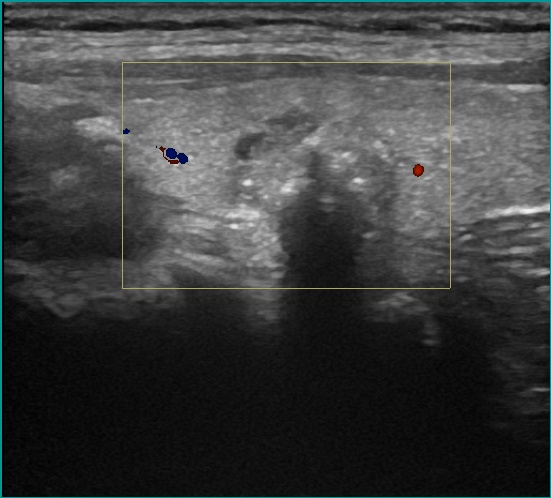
Neck ultrasound for thyroid disease.
Image 1: Doppler mode, longitudinal.
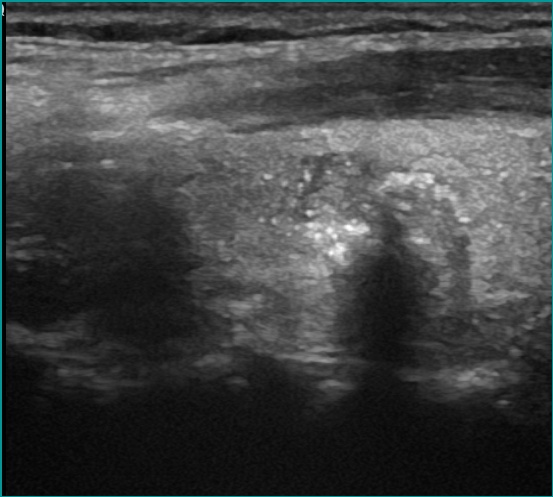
Image 2: B-mode.
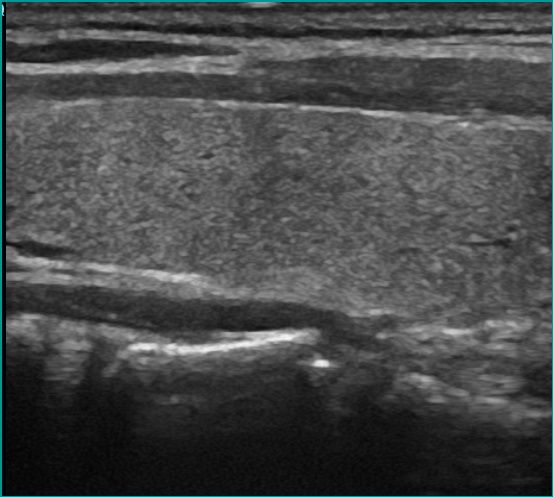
Image 3: B-mode, longitudinal.
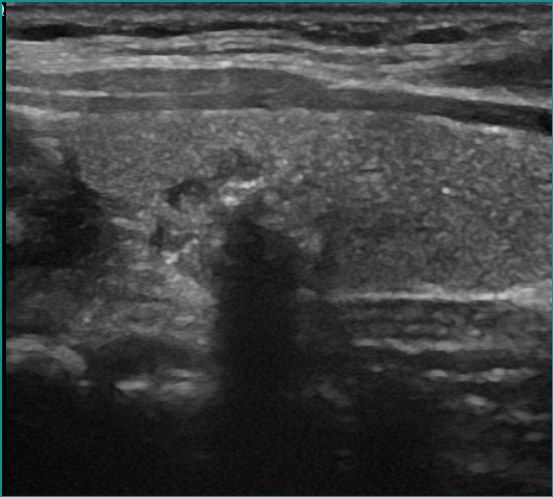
Image 4: B-mode, longitudinal.
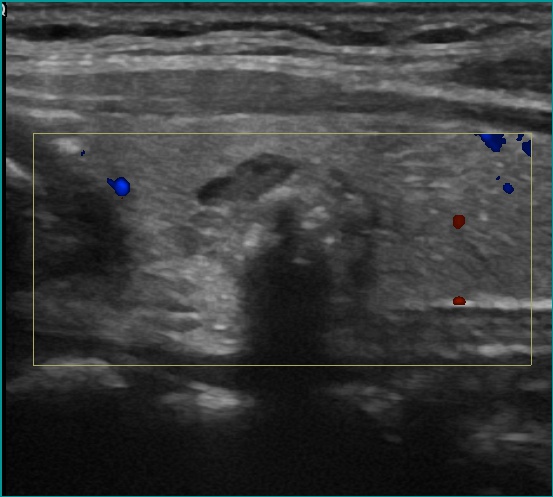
Image 5: Doppler mode, longitudinal.
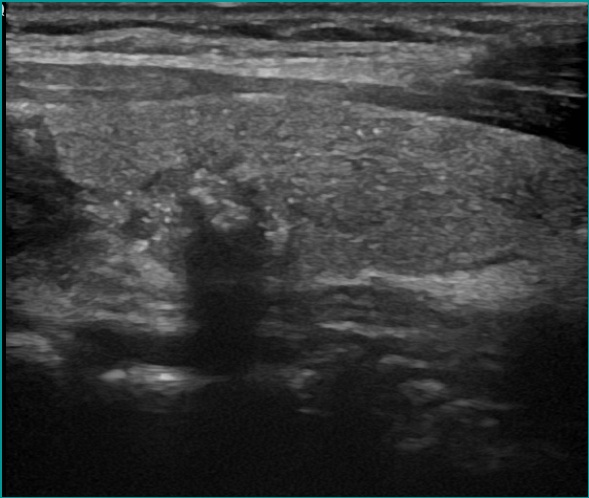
Image 6: B-mode, longitudinal.
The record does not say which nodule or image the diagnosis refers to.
Histology (surgical specimen): malignant.